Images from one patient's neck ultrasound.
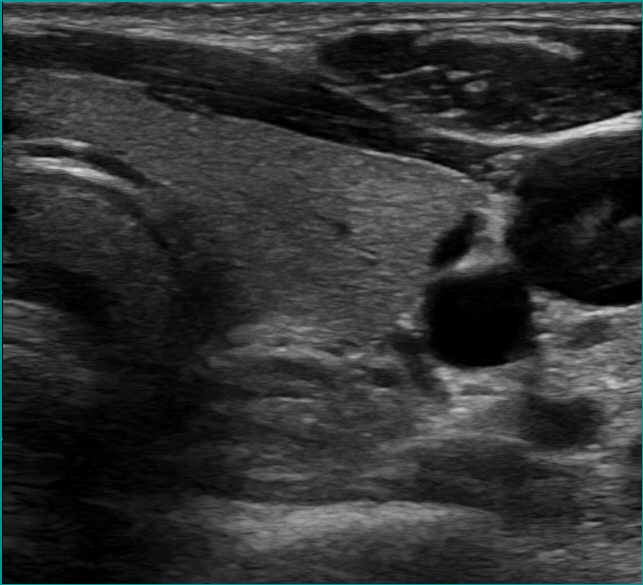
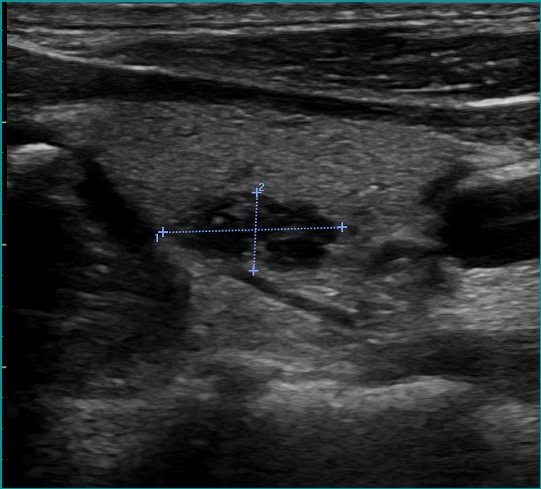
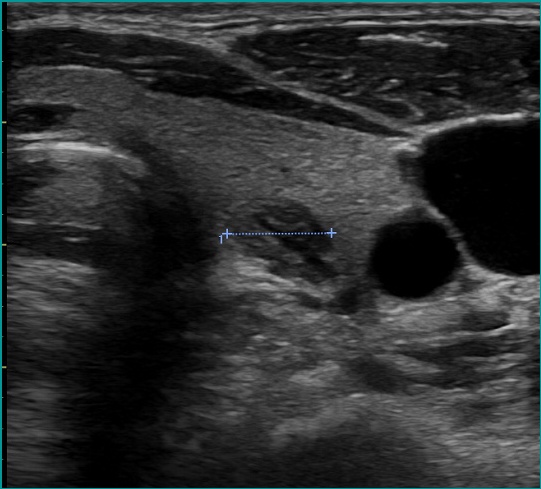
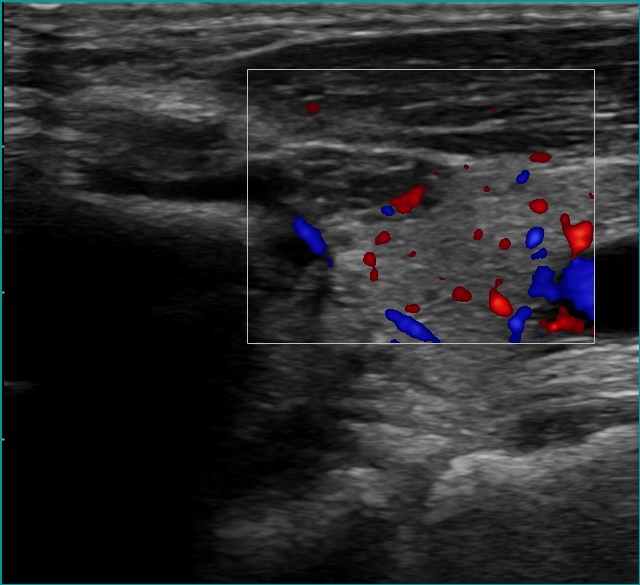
Grey-scale: images 1, 2 and 3. Colour Doppler: image 4. Transverse: images 1 and 3. Longitudinal: image 4. Calipers on images 2 and 3.
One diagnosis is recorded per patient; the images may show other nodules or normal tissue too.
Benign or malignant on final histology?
Final histological diagnosis after thyroidectomy: benign.